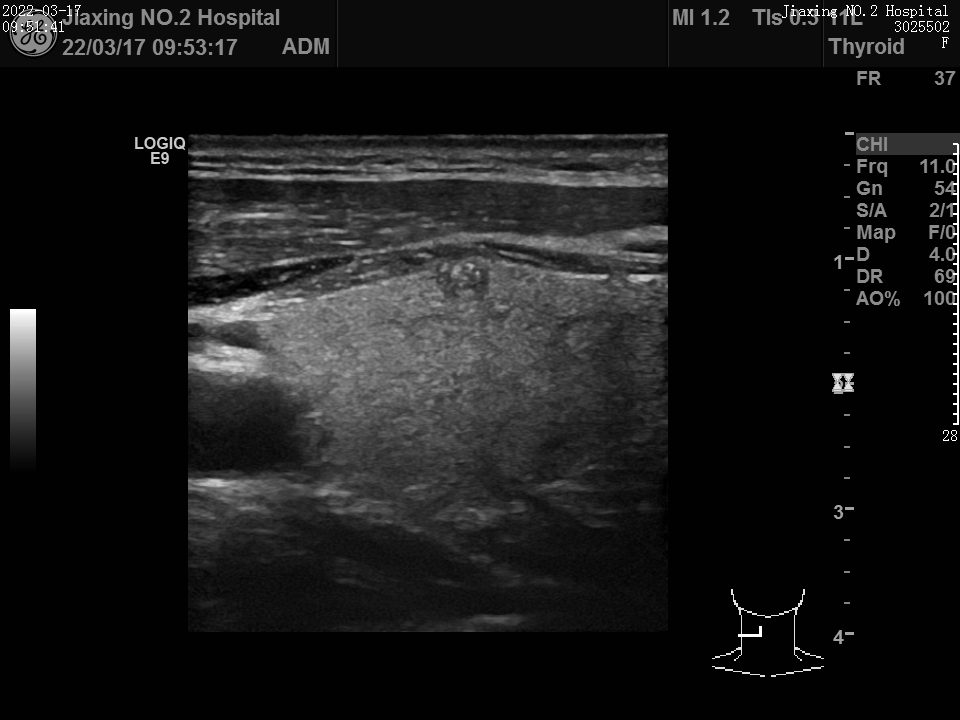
Thyroid and neck sonography.
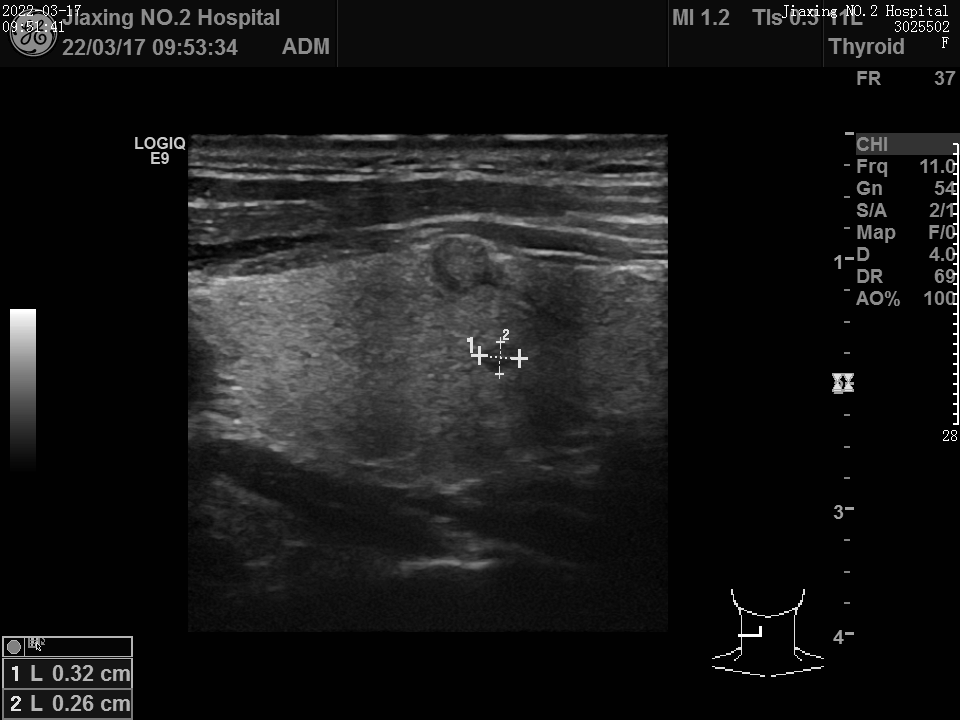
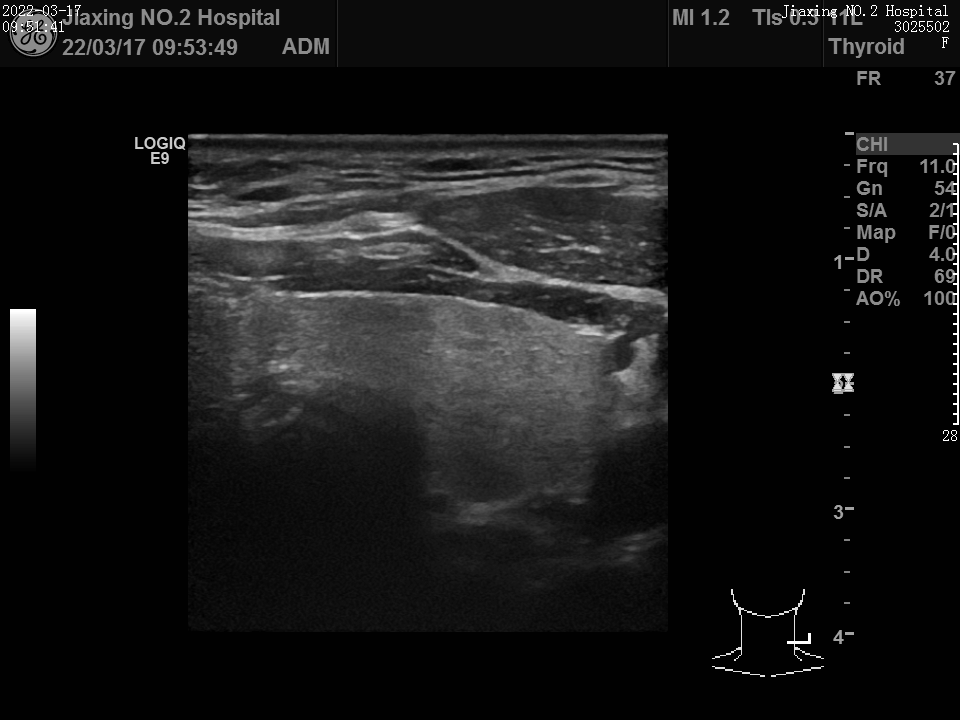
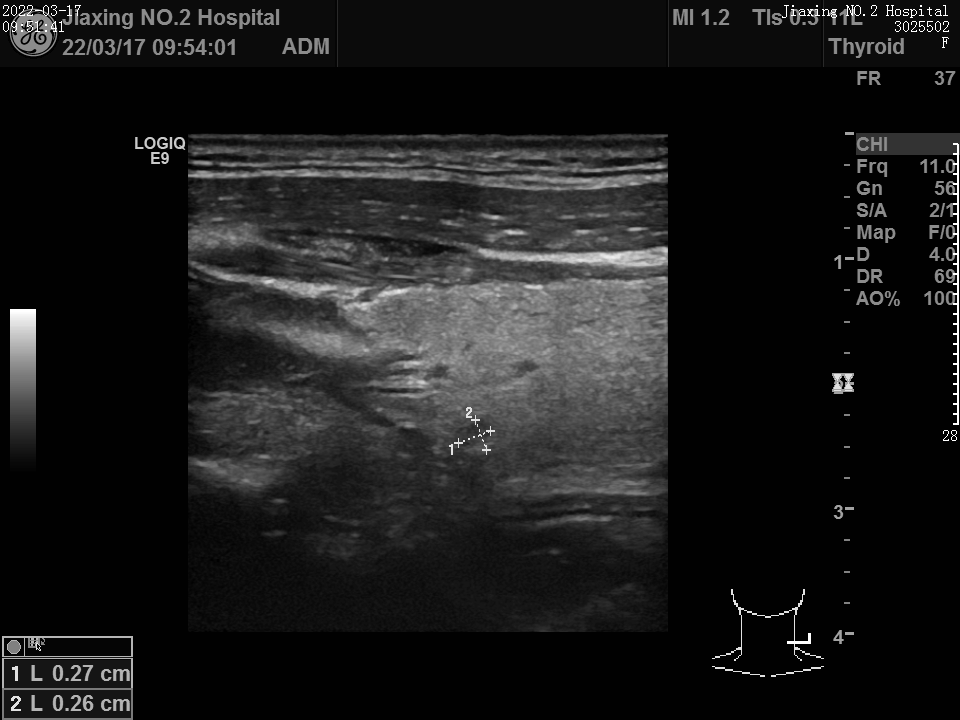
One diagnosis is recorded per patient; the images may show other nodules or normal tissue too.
{"images": [{"image": 1, "mode": "B-mode", "plane": null, "calipers": false}, {"image": 2, "mode": "B-mode", "plane": null, "calipers": true}, {"image": 3, "mode": "B-mode", "plane": null, "calipers": false}, {"image": 4, "mode": "B-mode", "plane": null, "calipers": true}], "surgical_pathology": "malignant"}